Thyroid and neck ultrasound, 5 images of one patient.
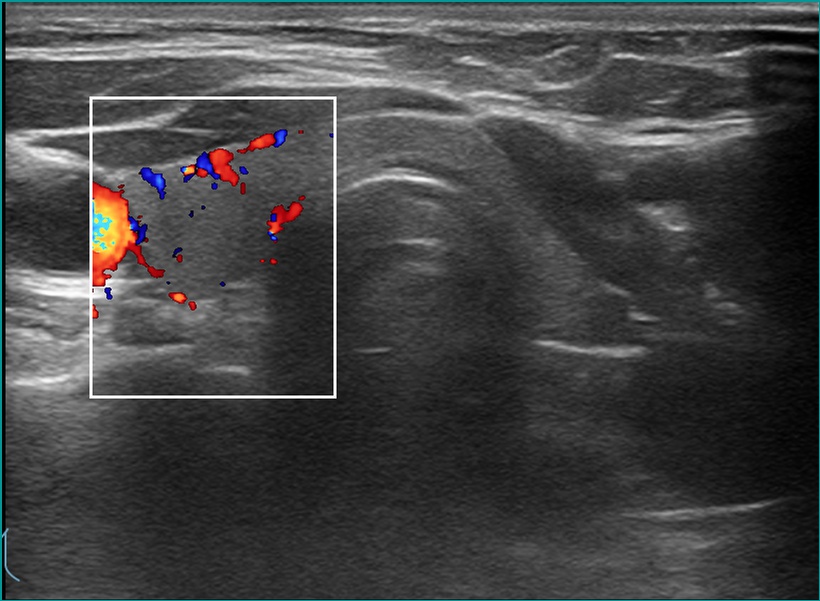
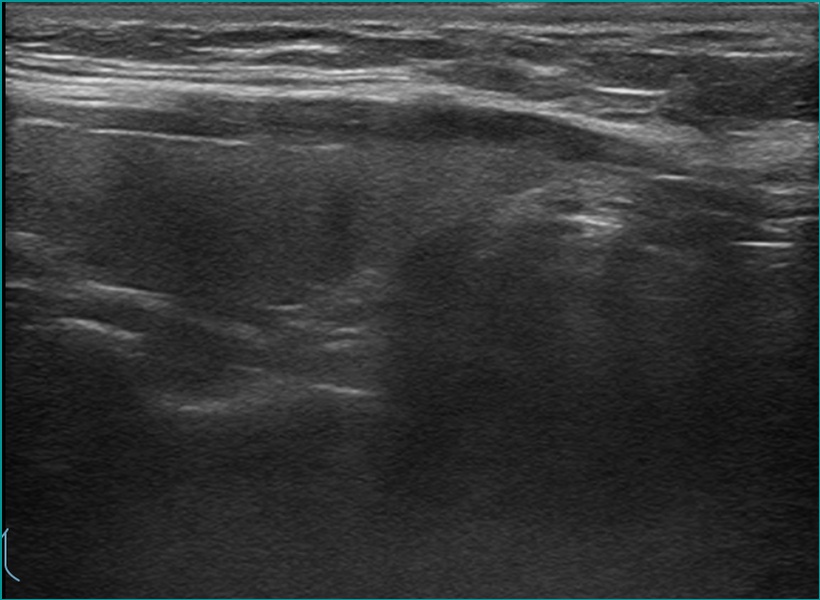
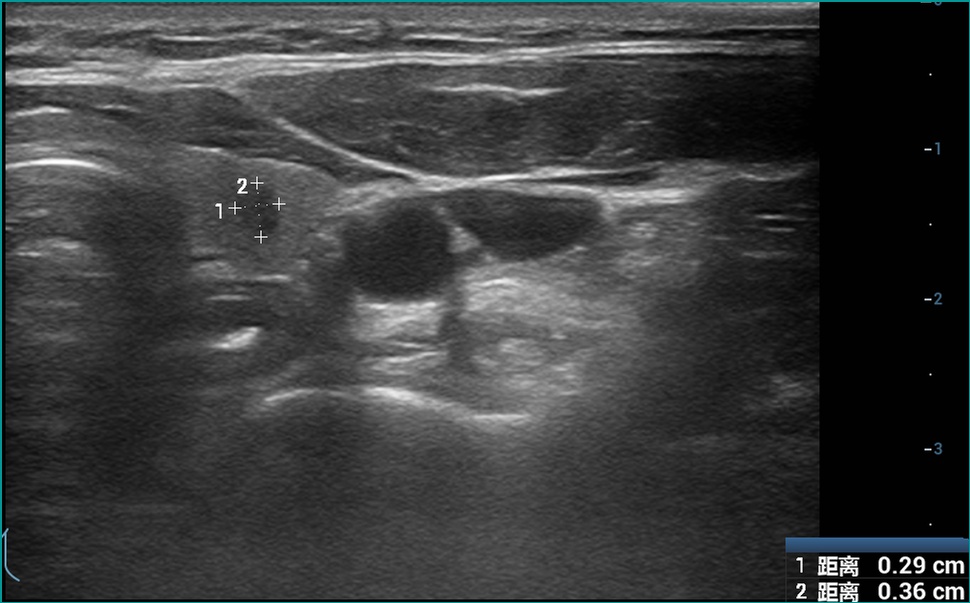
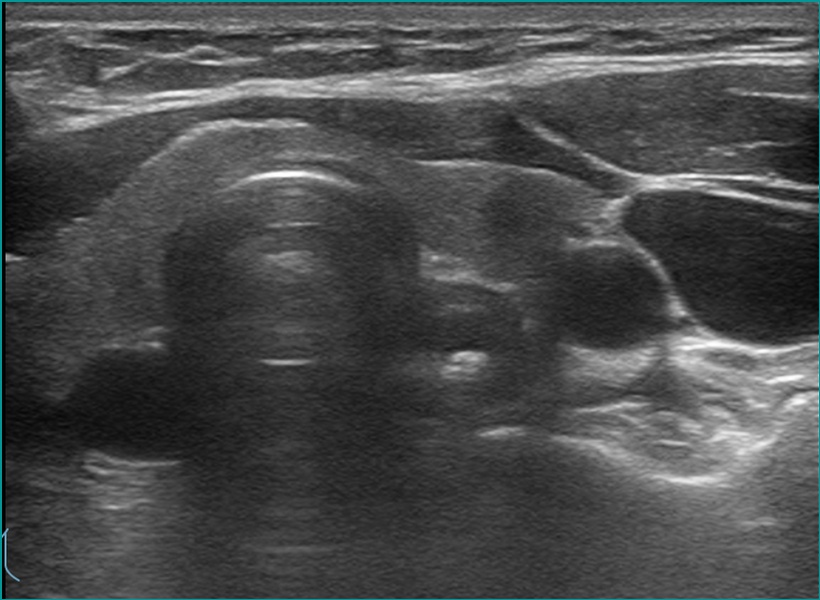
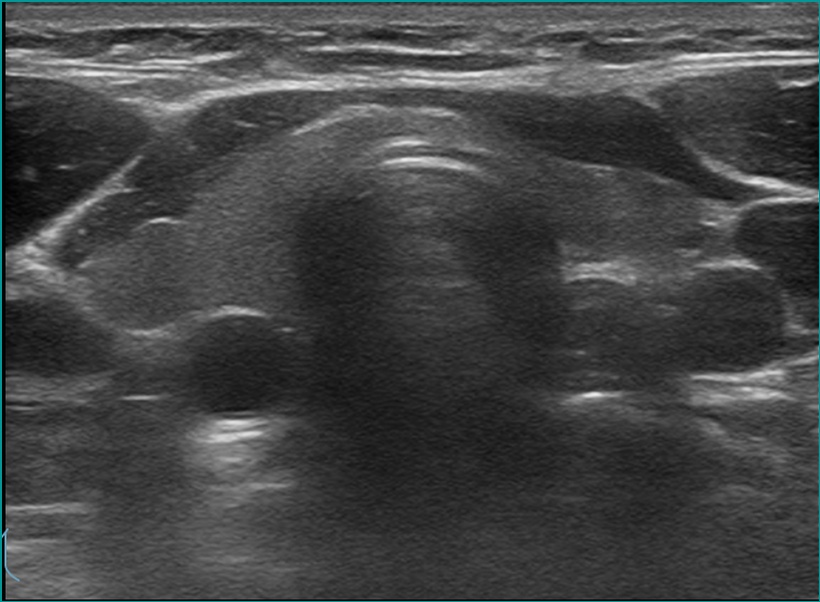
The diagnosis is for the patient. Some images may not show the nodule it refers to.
{"images": [{"image": 1, "mode": "colour Doppler", "plane": "transverse", "calipers": false}, {"image": 2, "mode": "B-mode", "plane": null, "calipers": false}, {"image": 3, "mode": "B-mode", "plane": "transverse", "calipers": true}, {"image": 4, "mode": "B-mode", "plane": "transverse", "calipers": false}, {"image": 5, "mode": "B-mode", "plane": "transverse", "calipers": false}], "surgical_pathology": "malignant"}